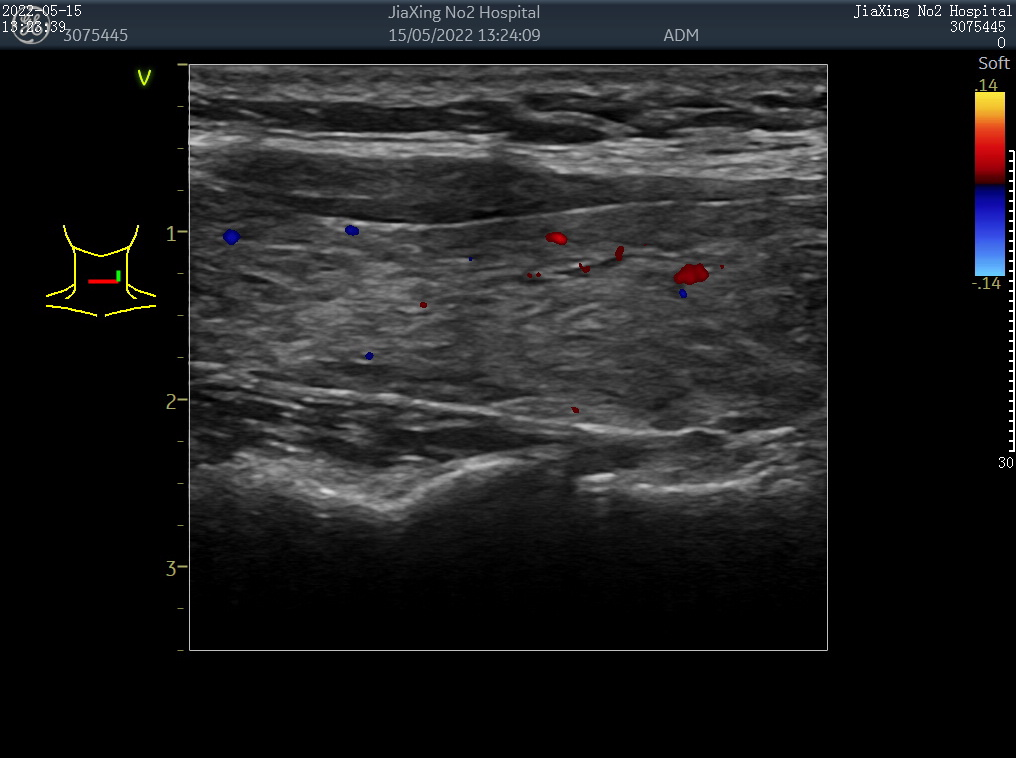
Neck ultrasound for thyroid disease.
Image 1: Colour flow Doppler.
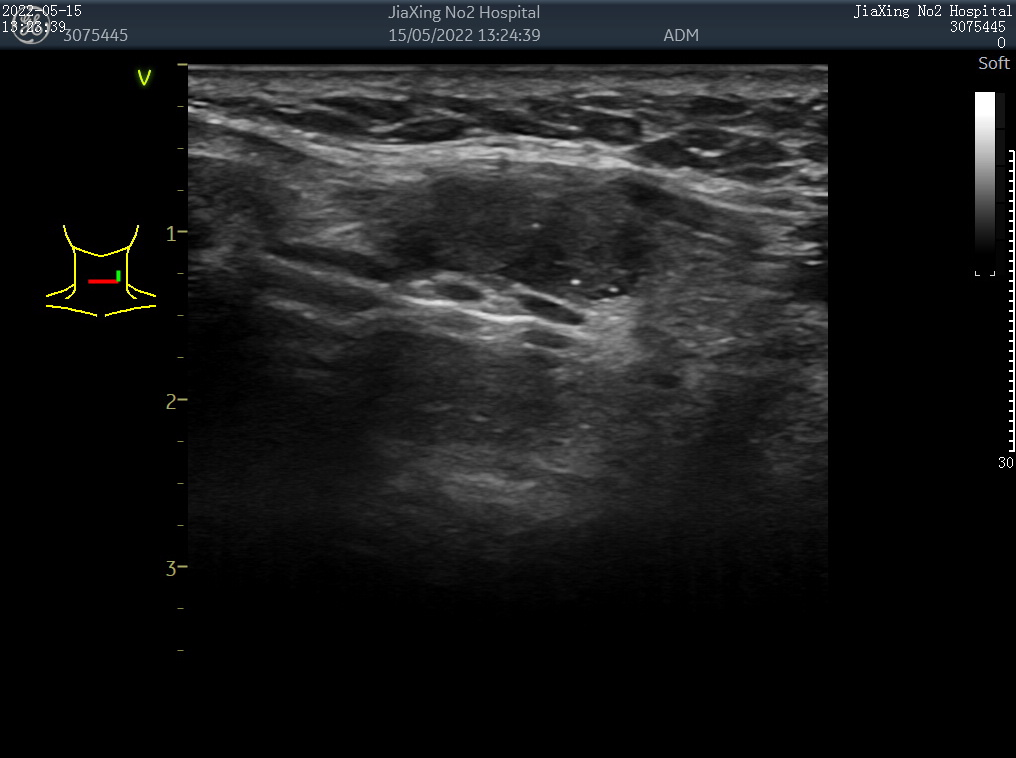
Image 2: B-mode.
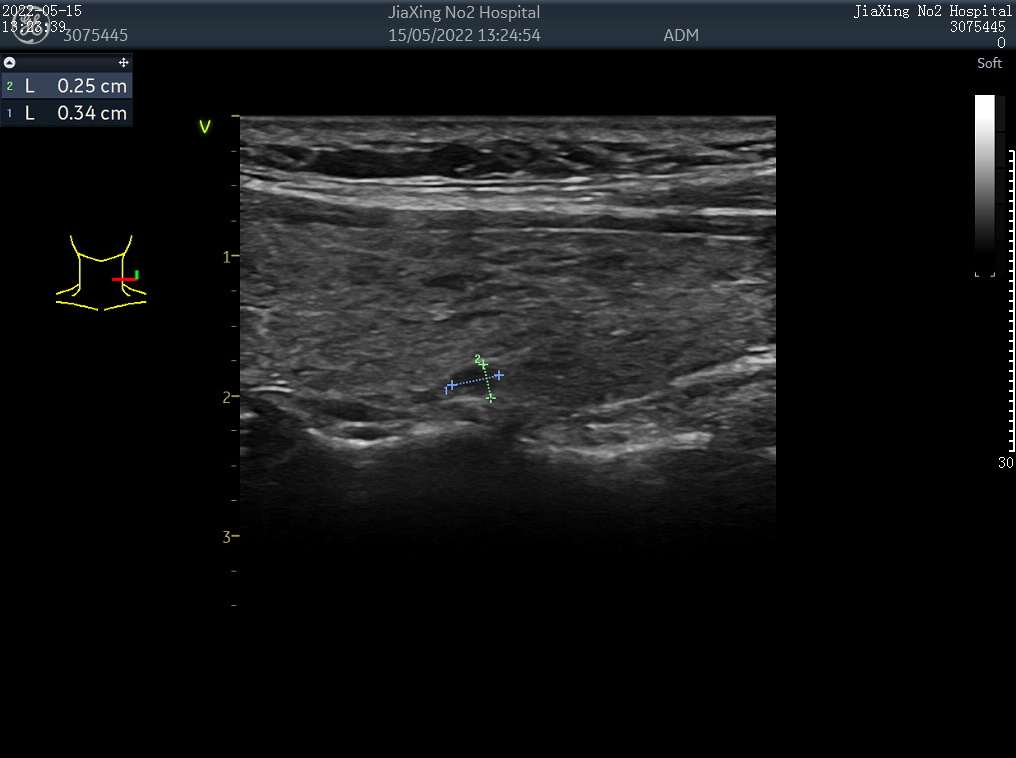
Image 3: B-mode, calipers placed.
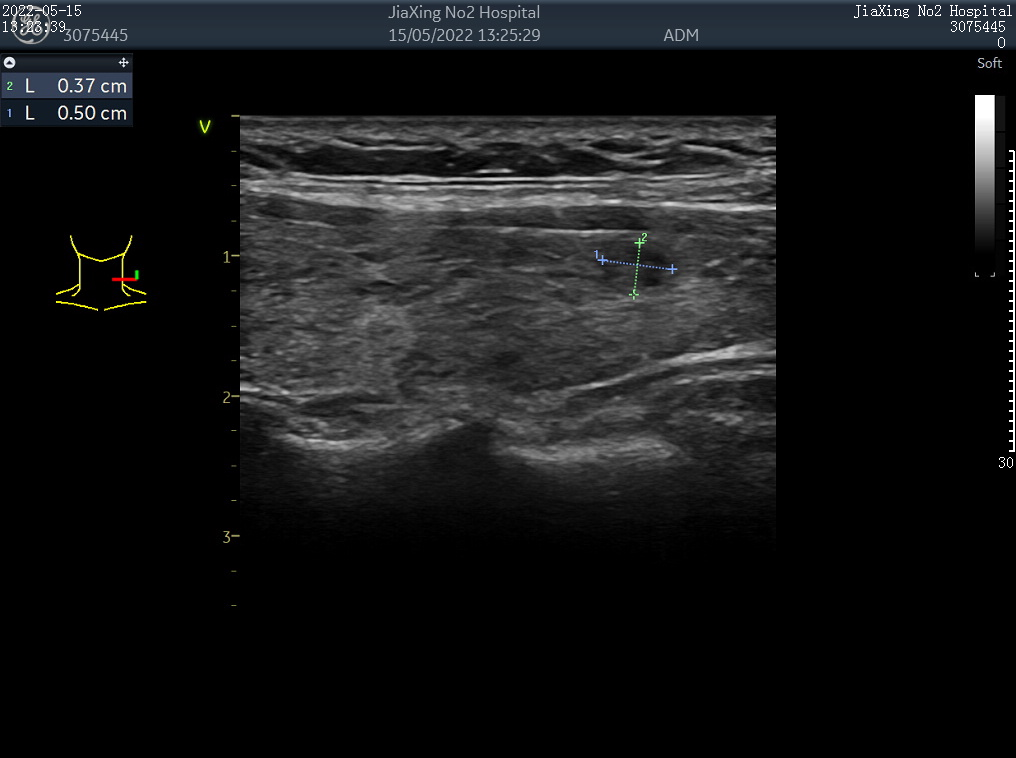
Image 4: B-mode, calipers placed.
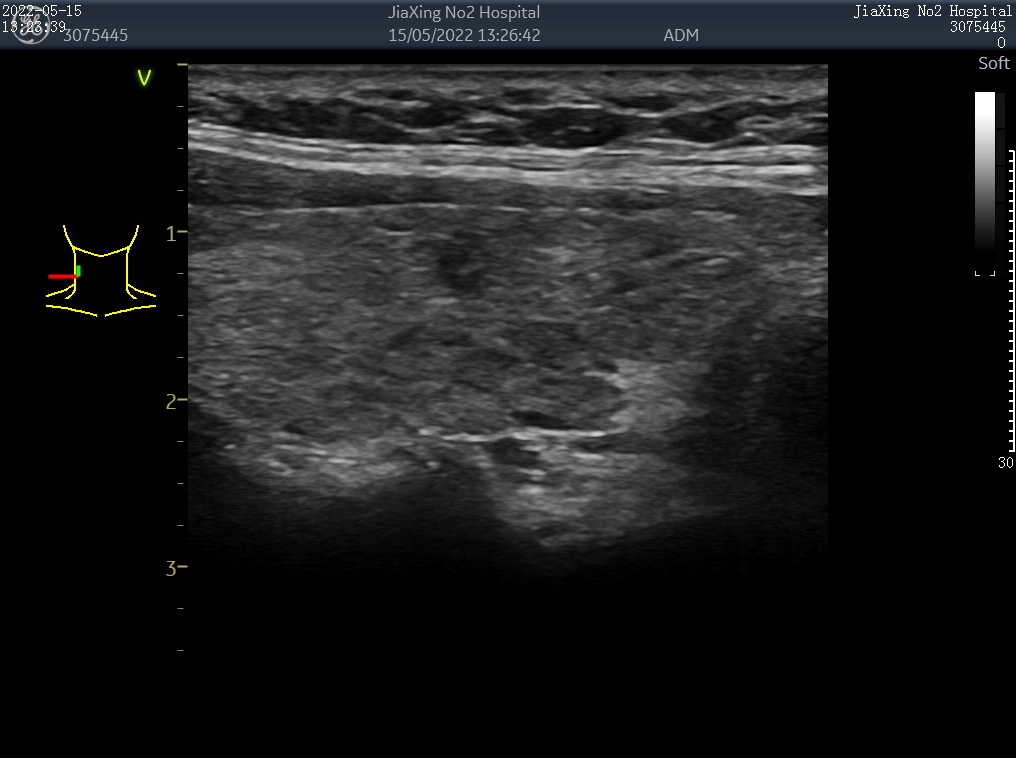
Image 5: B-mode, longitudinal.
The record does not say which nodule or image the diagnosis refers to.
The thyroid tissue removed at surgery was malignant on histology.